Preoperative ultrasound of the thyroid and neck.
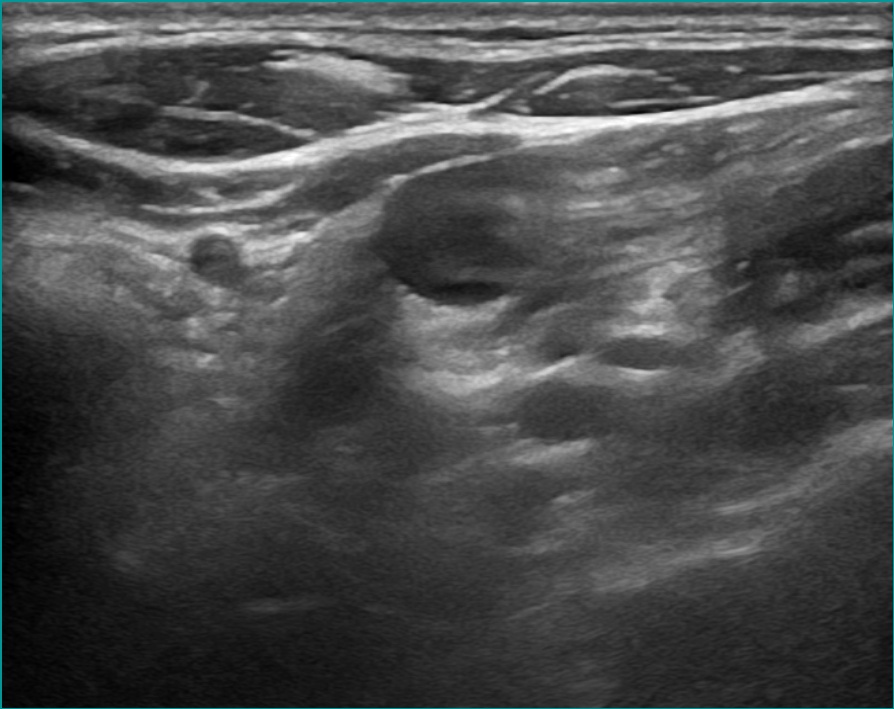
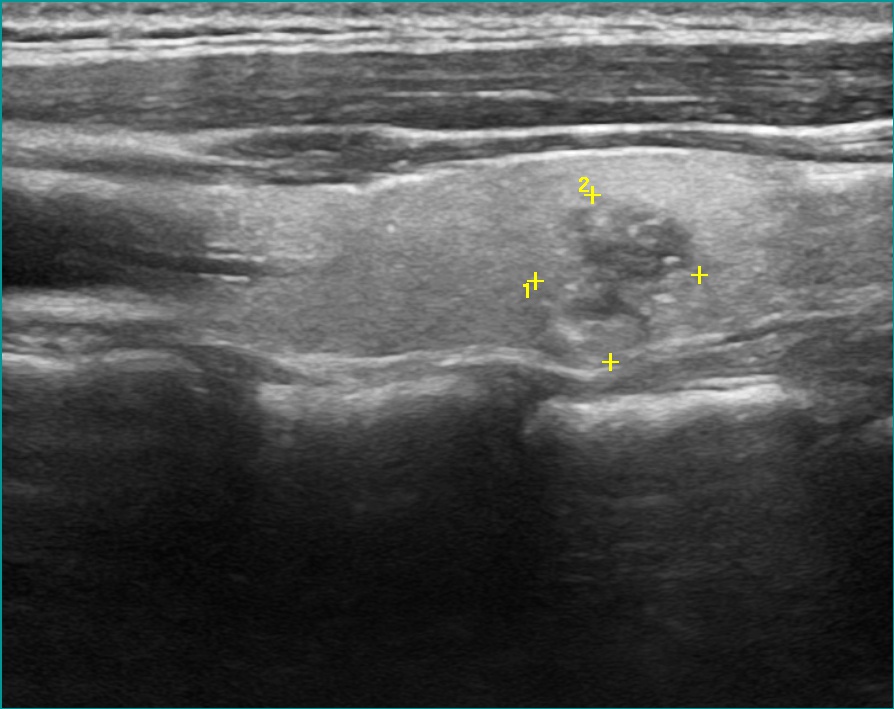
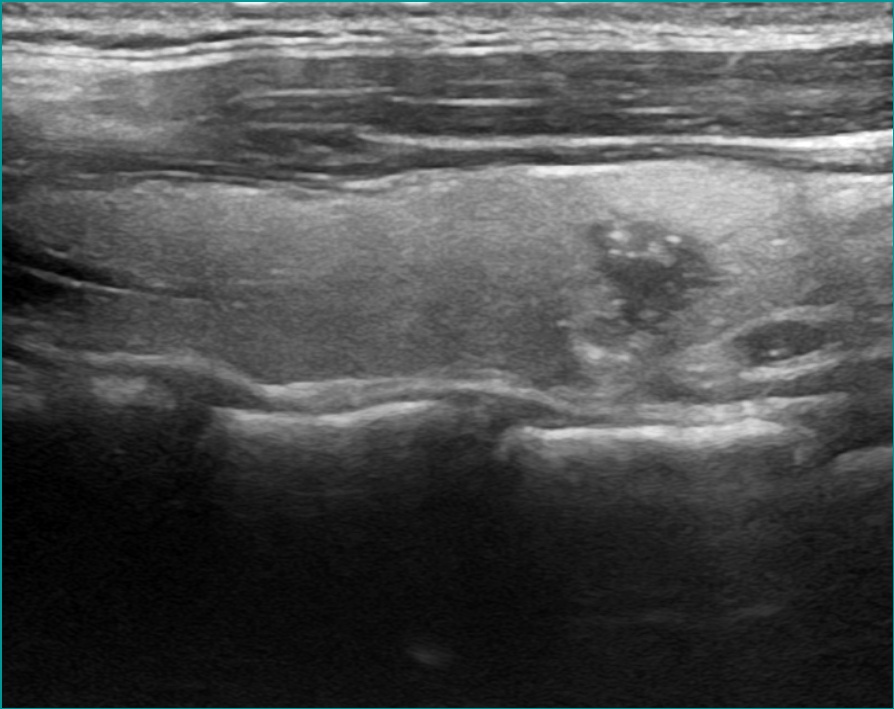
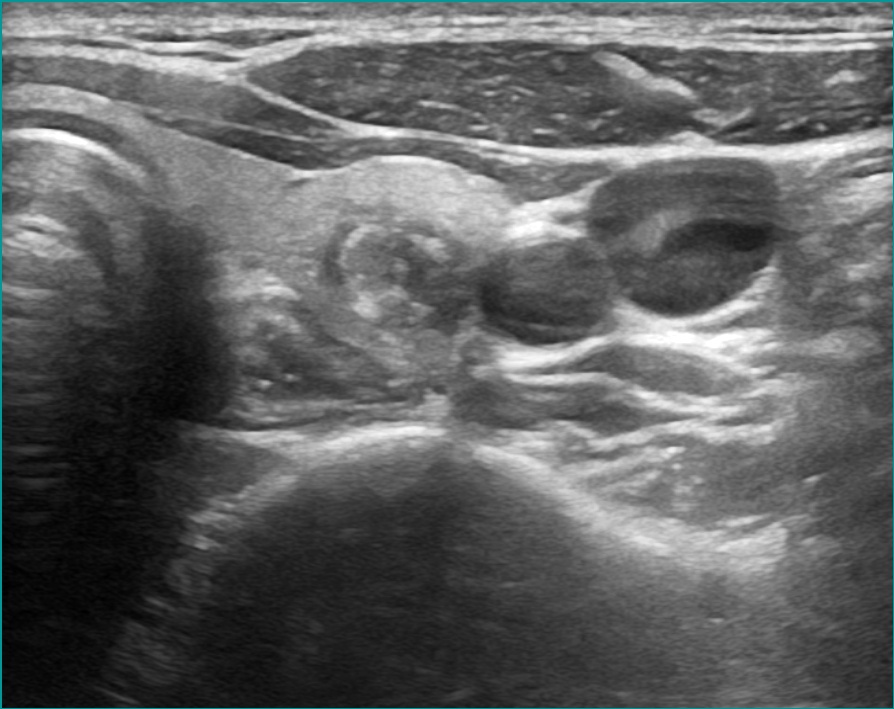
Grey-scale: all images. Transverse: image 4. Longitudinal: images 2 and 3. Calipers are placed on image 2.
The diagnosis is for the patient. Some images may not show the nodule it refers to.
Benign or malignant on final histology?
Malignant.